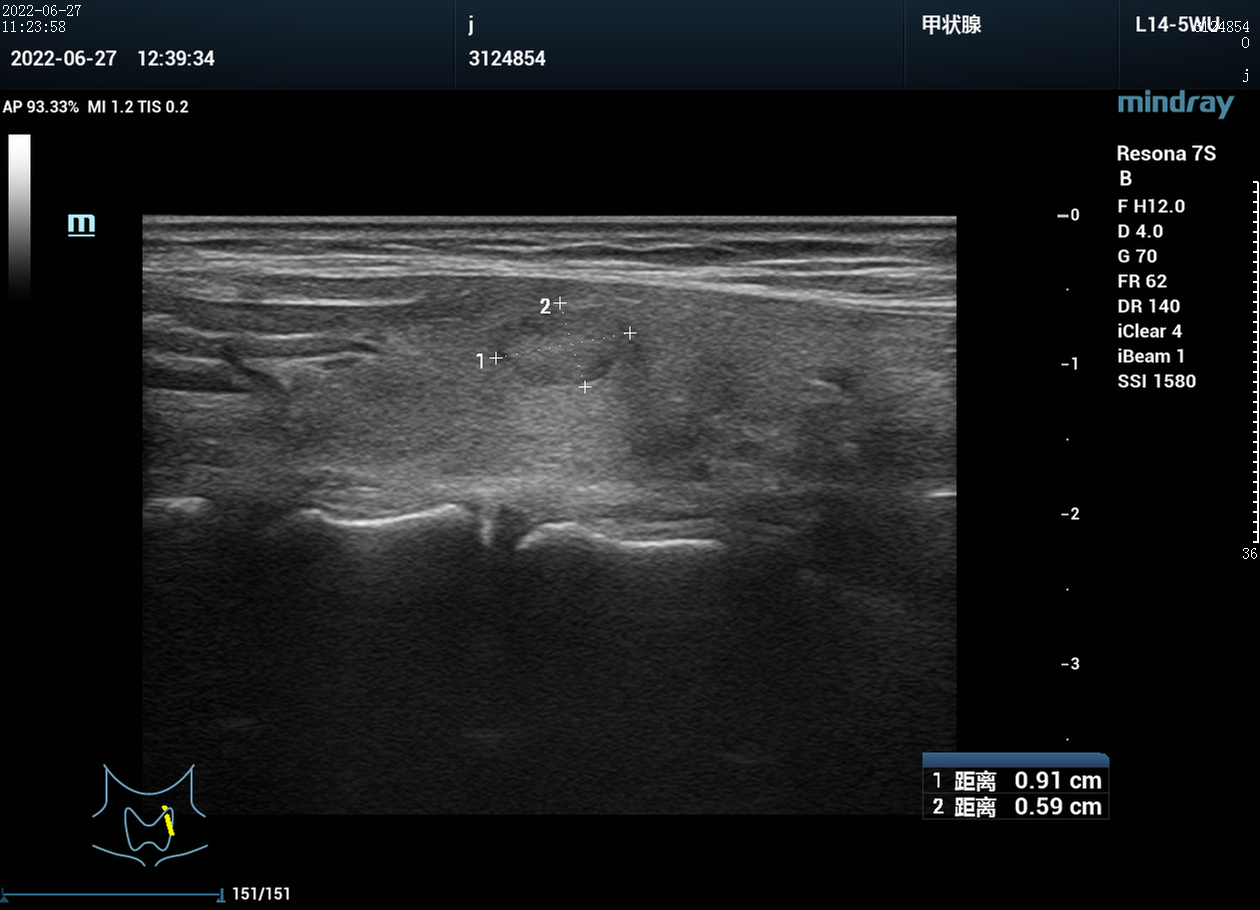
Thyroid and neck sonography.
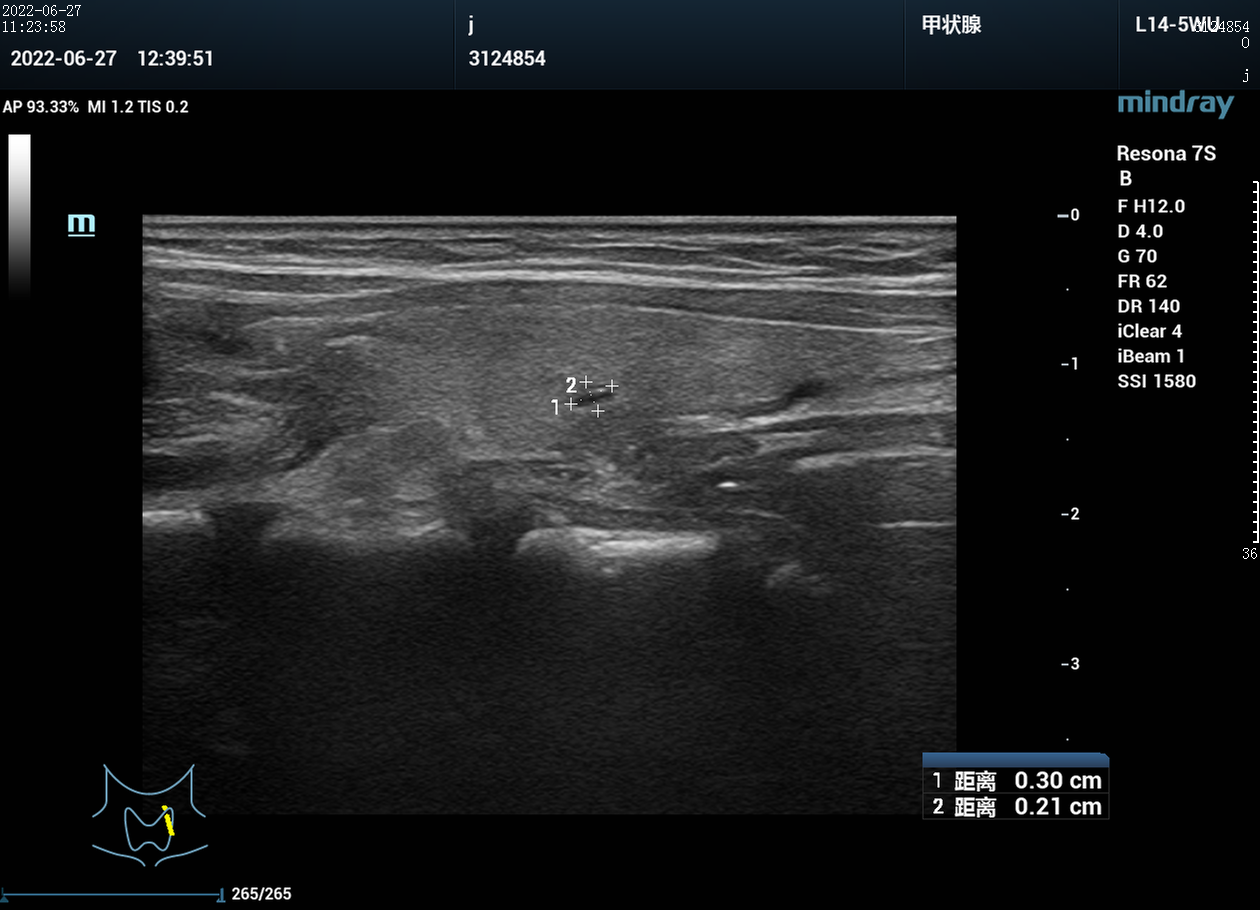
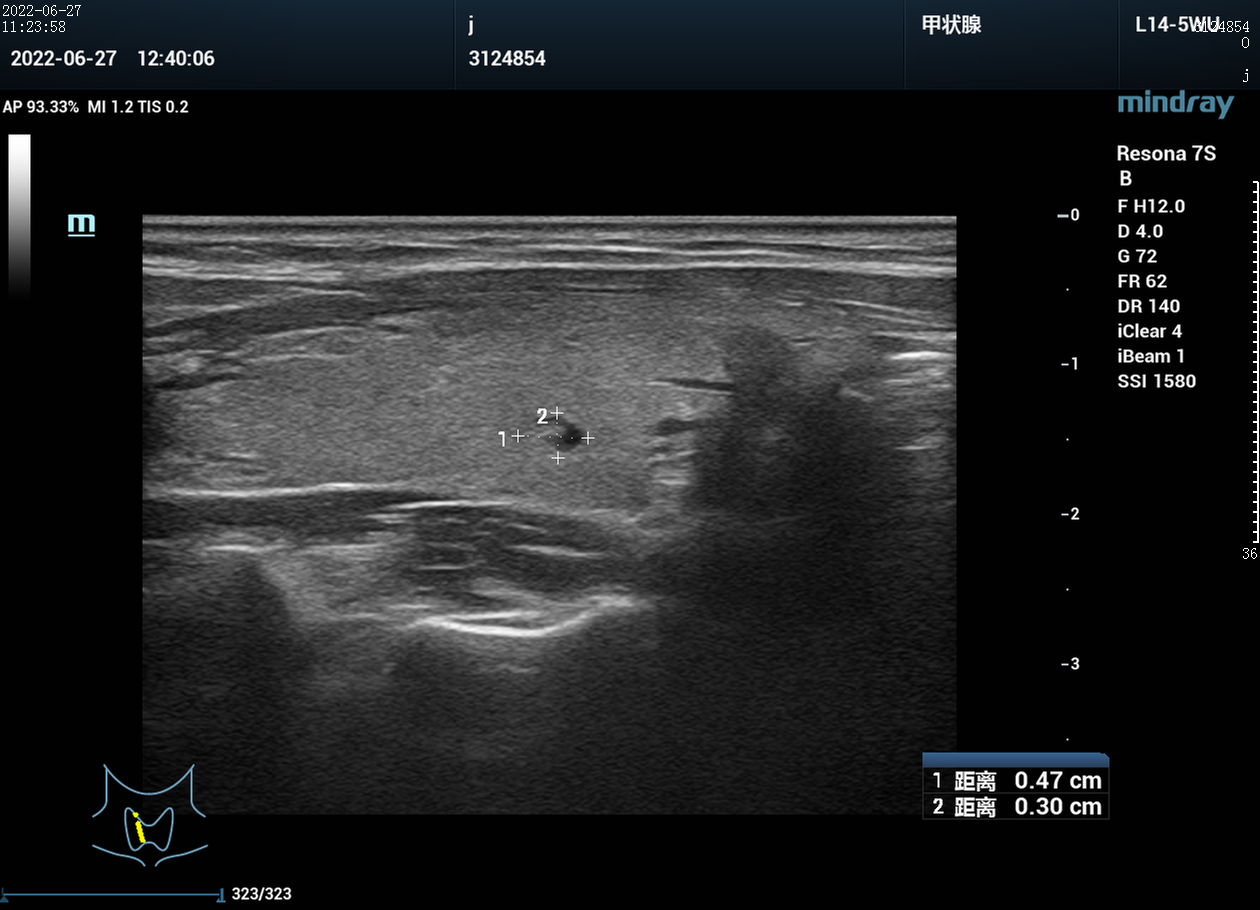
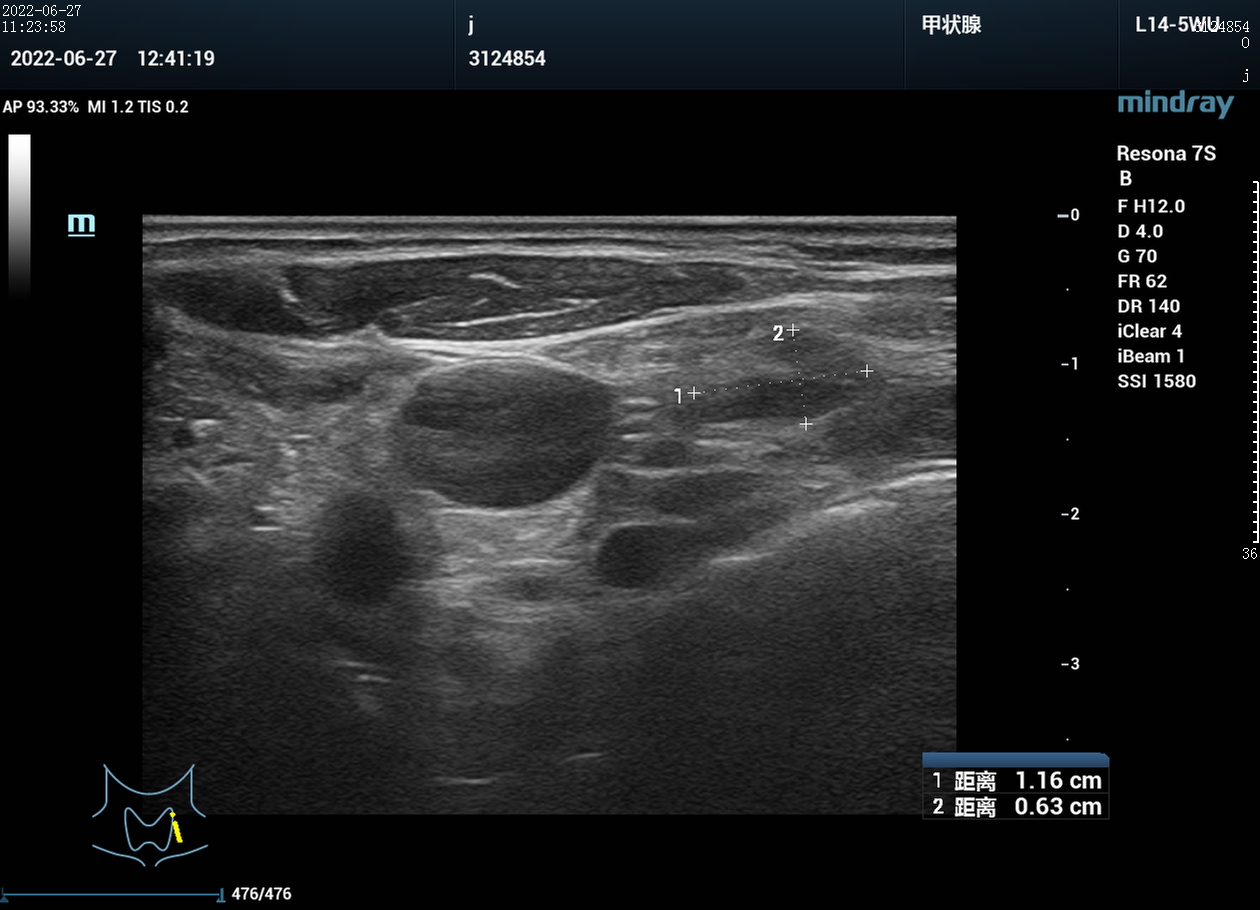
Grey-scale: all images. Longitudinal: images 1 and 3. Calipers are placed on all images.
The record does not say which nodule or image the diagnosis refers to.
Final histological diagnosis after thyroidectomy: benign.